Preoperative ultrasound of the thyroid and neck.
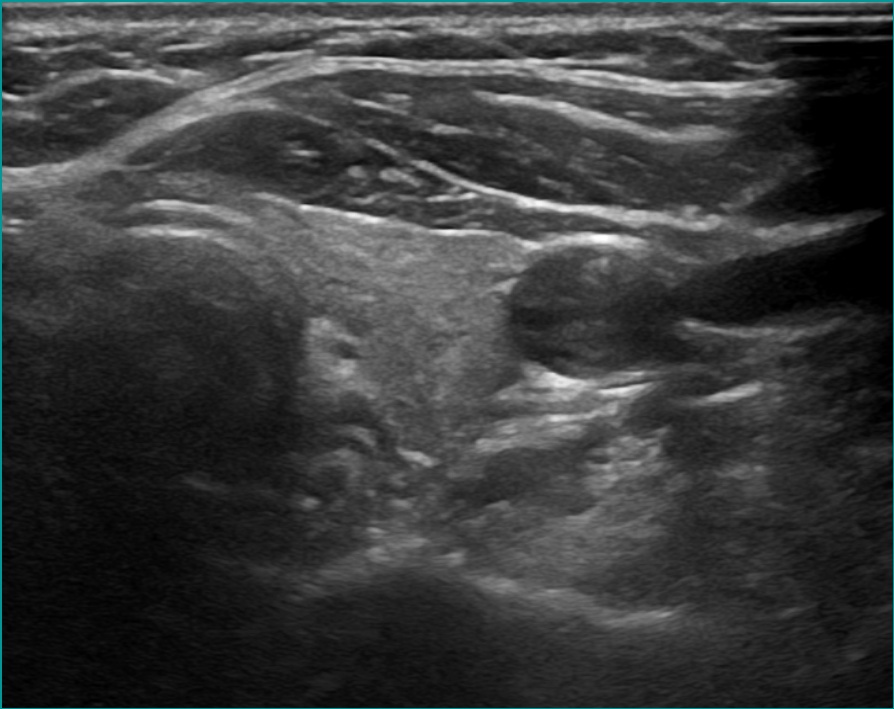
Image 1: Grey-scale, transverse.
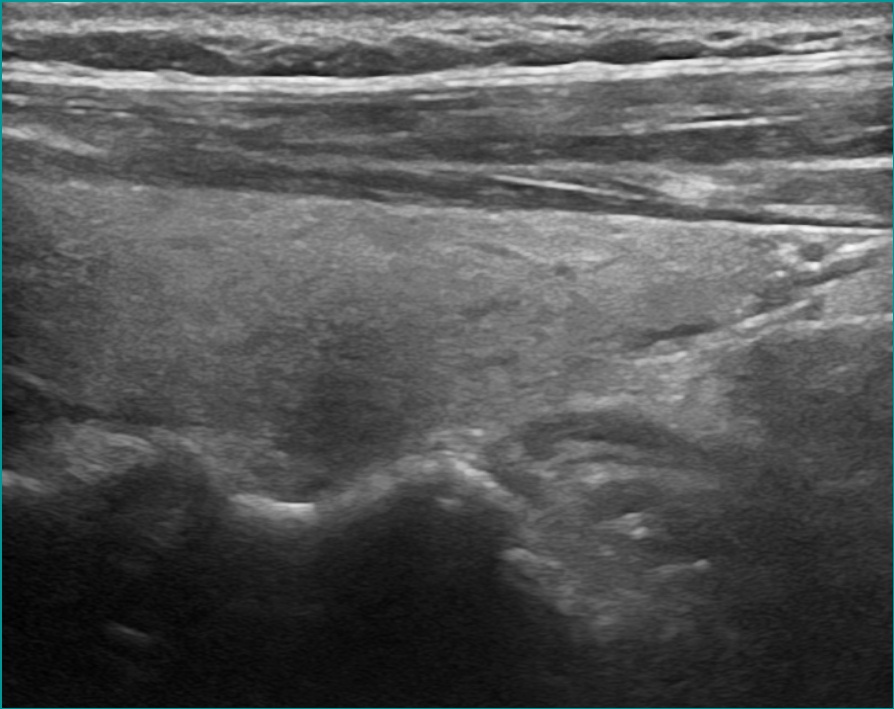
Image 2: Grey-scale, longitudinal.
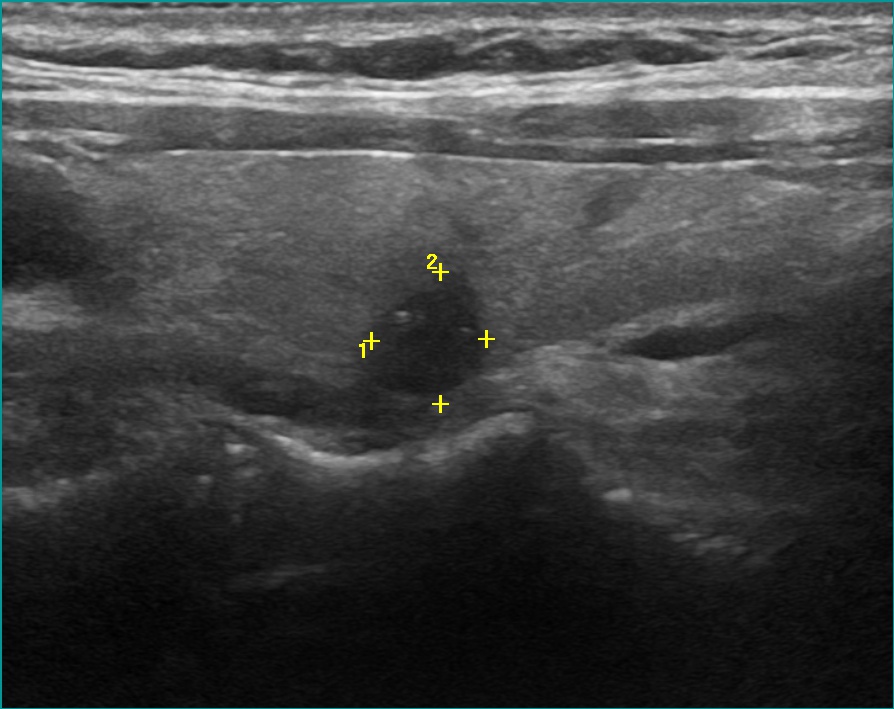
Image 3: Grey-scale, with calipers.
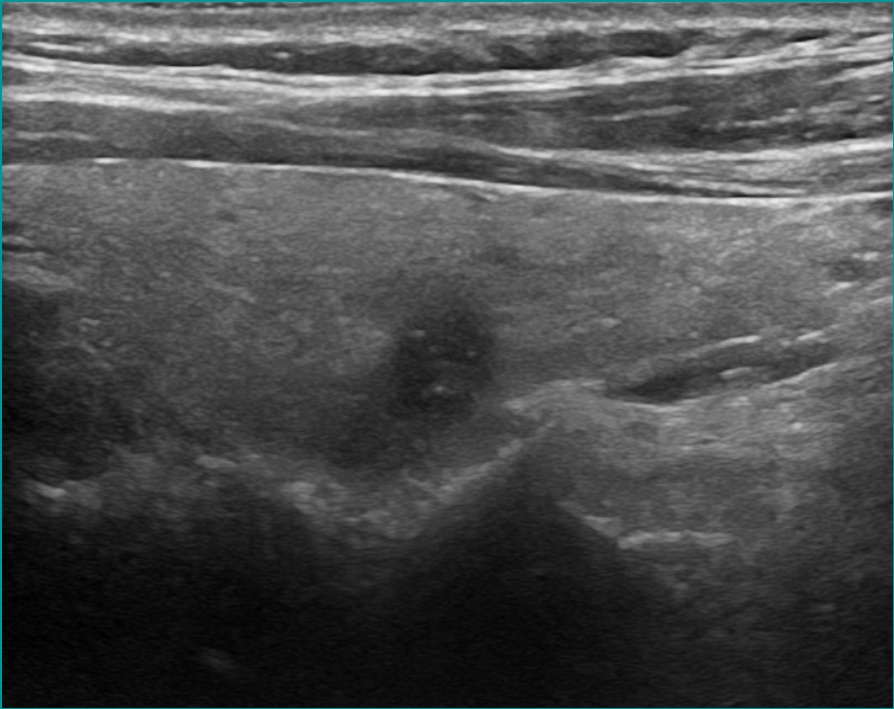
Image 4: Grey-scale, longitudinal.
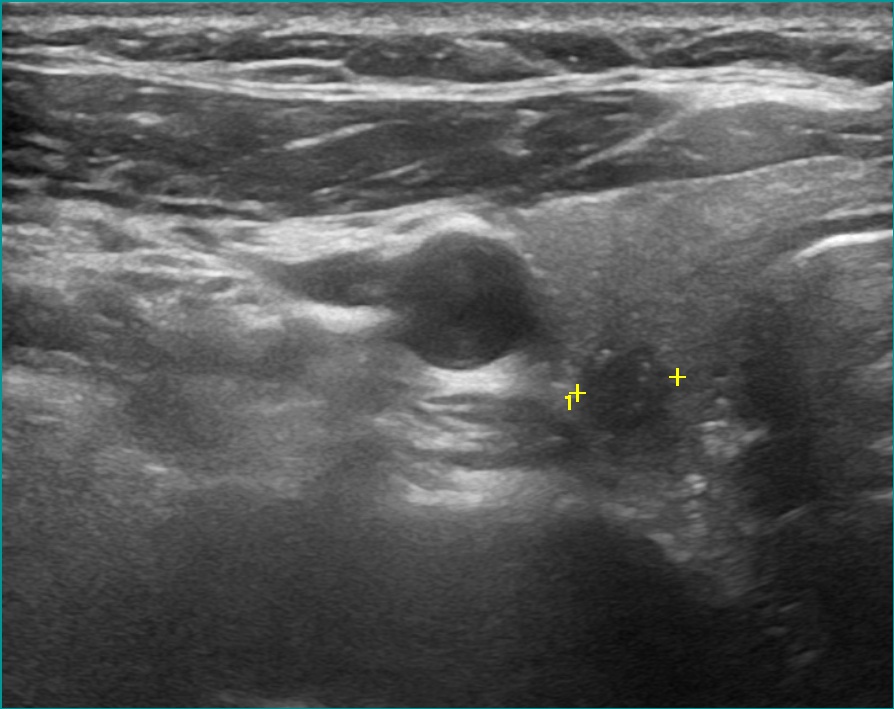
Image 5: Grey-scale, transverse, with calipers.
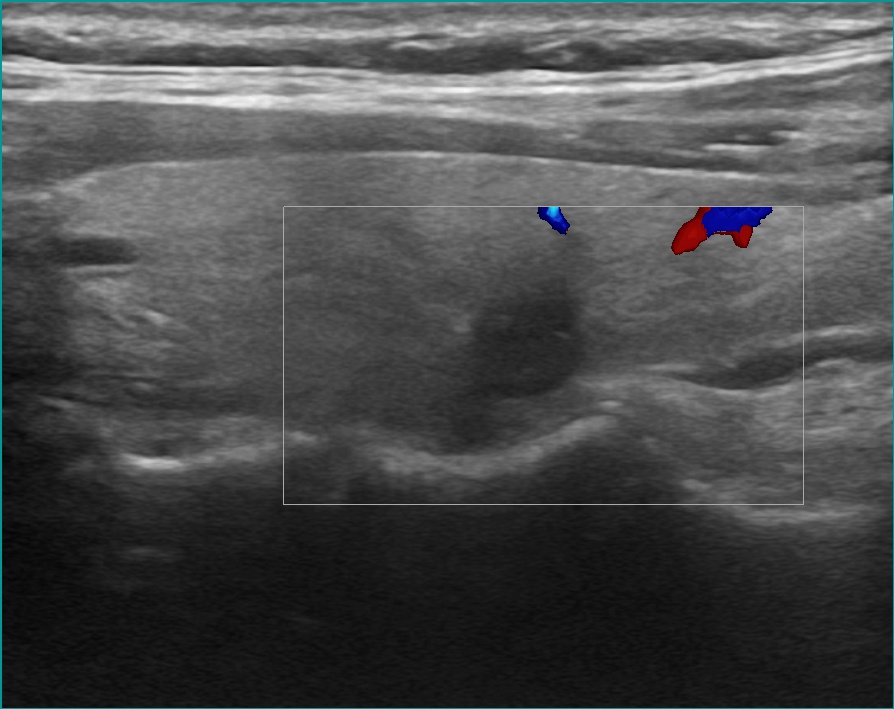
Image 6: Colour flow Doppler, longitudinal.
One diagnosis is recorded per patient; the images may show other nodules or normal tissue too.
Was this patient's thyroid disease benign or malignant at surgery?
Malignant.